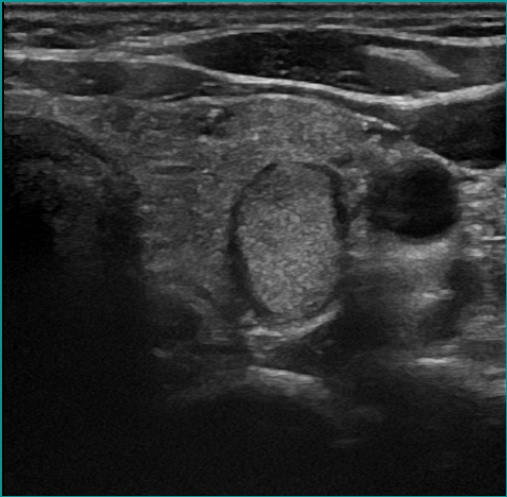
Thyroid and neck sonography.
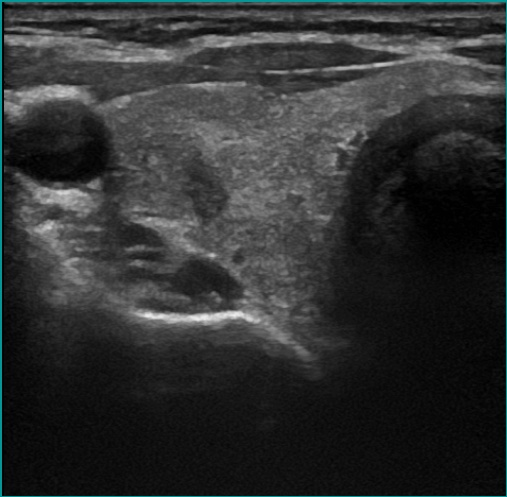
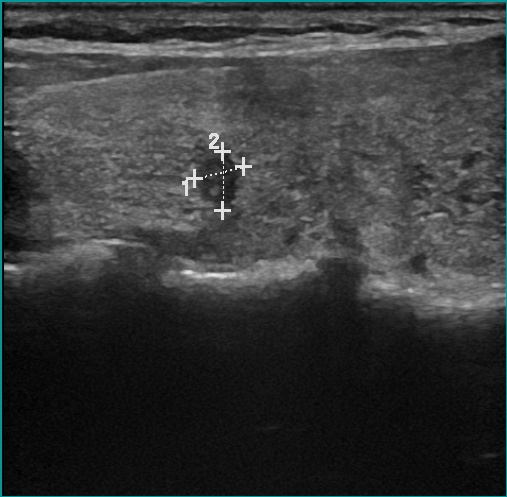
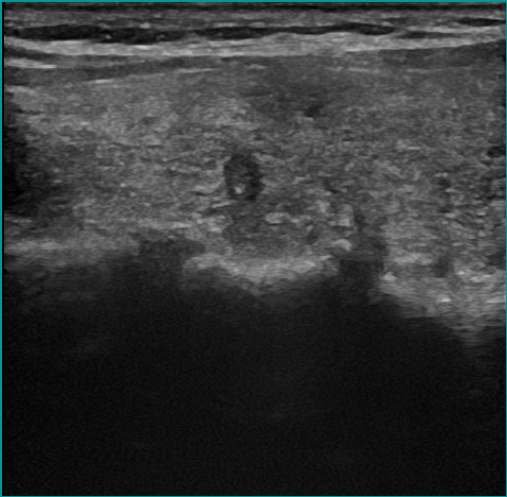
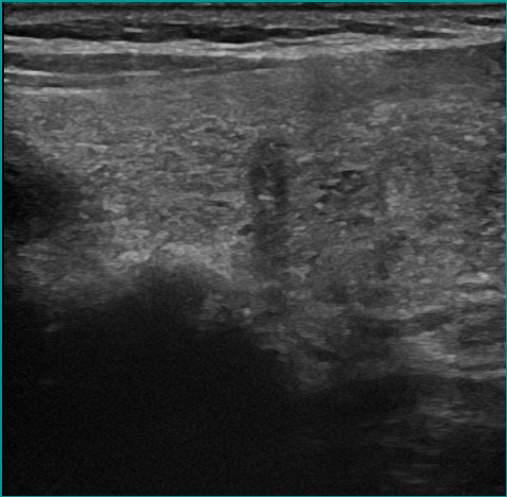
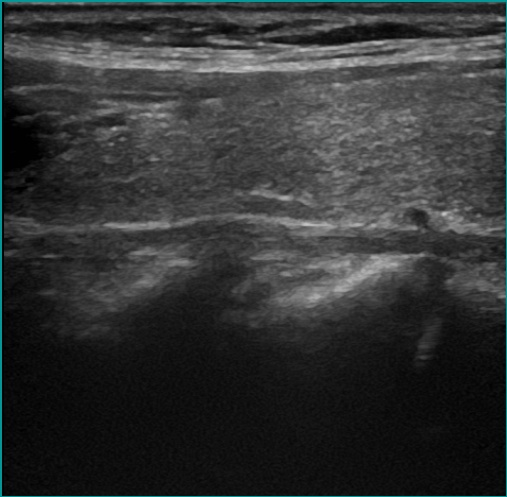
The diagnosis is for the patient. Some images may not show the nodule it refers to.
{"images": [{"image": 1, "mode": "B-mode", "plane": "transverse", "calipers": false}, {"image": 2, "mode": "B-mode", "plane": "transverse", "calipers": false}, {"image": 3, "mode": "B-mode", "plane": null, "calipers": true}, {"image": 4, "mode": "B-mode", "plane": null, "calipers": false}, {"image": 5, "mode": "B-mode", "plane": null, "calipers": false}, {"image": 6, "mode": "B-mode", "plane": "longitudinal", "calipers": false}], "surgical_pathology": "malignant"}